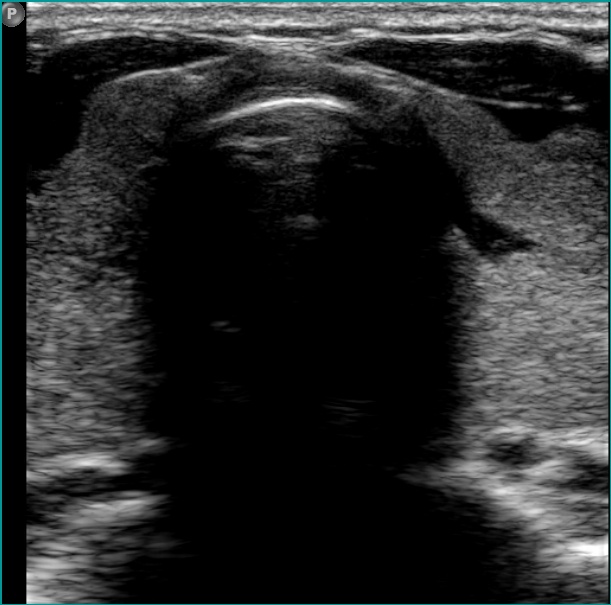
Ultrasound of the thyroid and neck.
Image 1: Grey-scale, transverse.
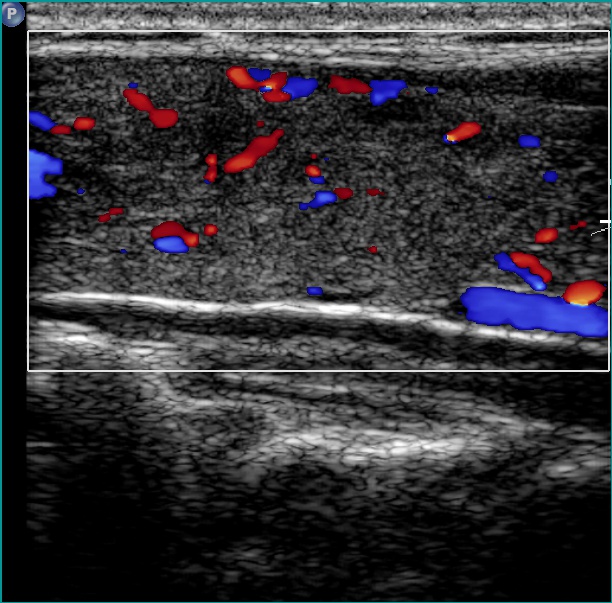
Image 2: Colour flow Doppler, longitudinal.
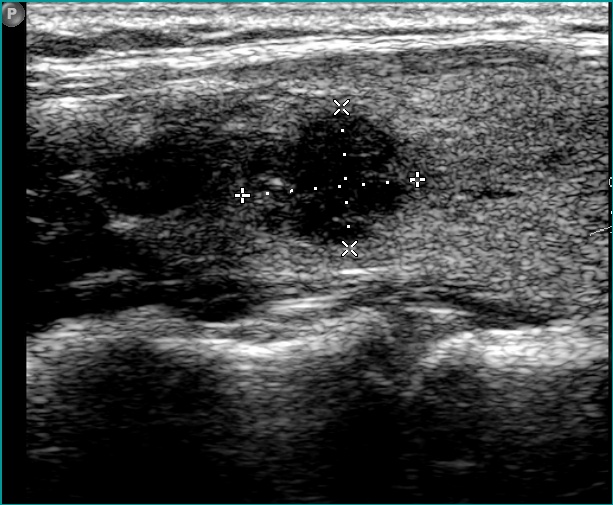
Image 3: Grey-scale, with calipers.
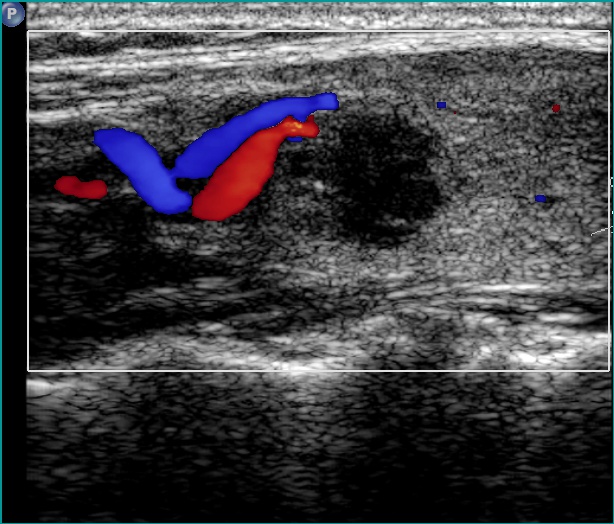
Image 4: Colour flow Doppler.
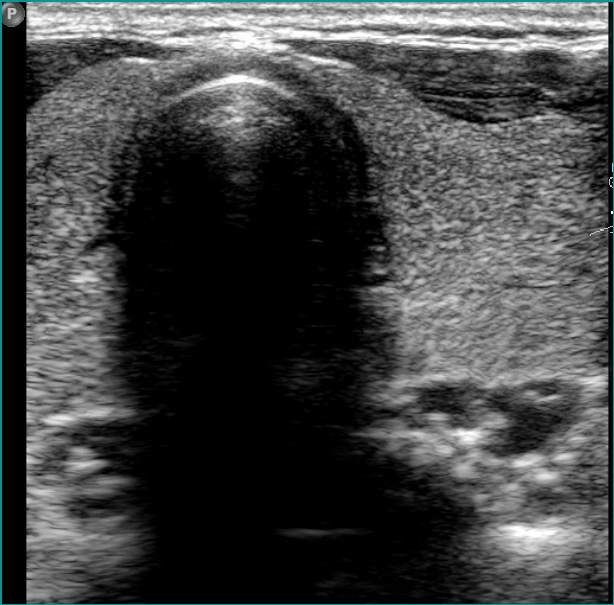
Image 5: Grey-scale, transverse.
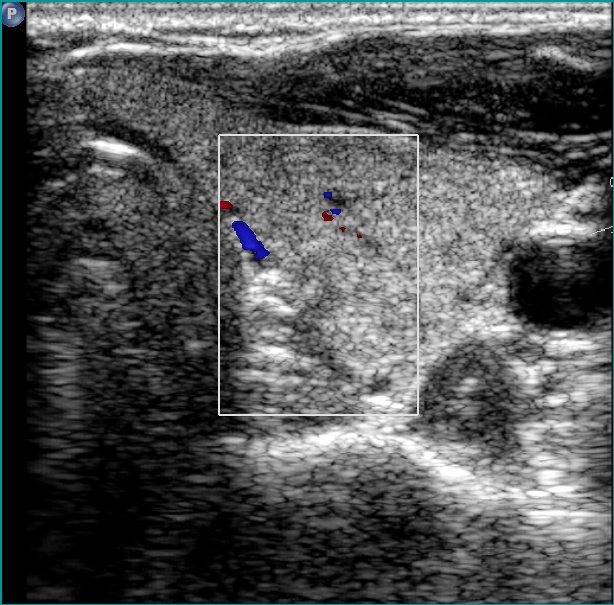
Image 6: Doppler mode, transverse.
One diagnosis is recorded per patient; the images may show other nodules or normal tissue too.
Surgical histology: malignant.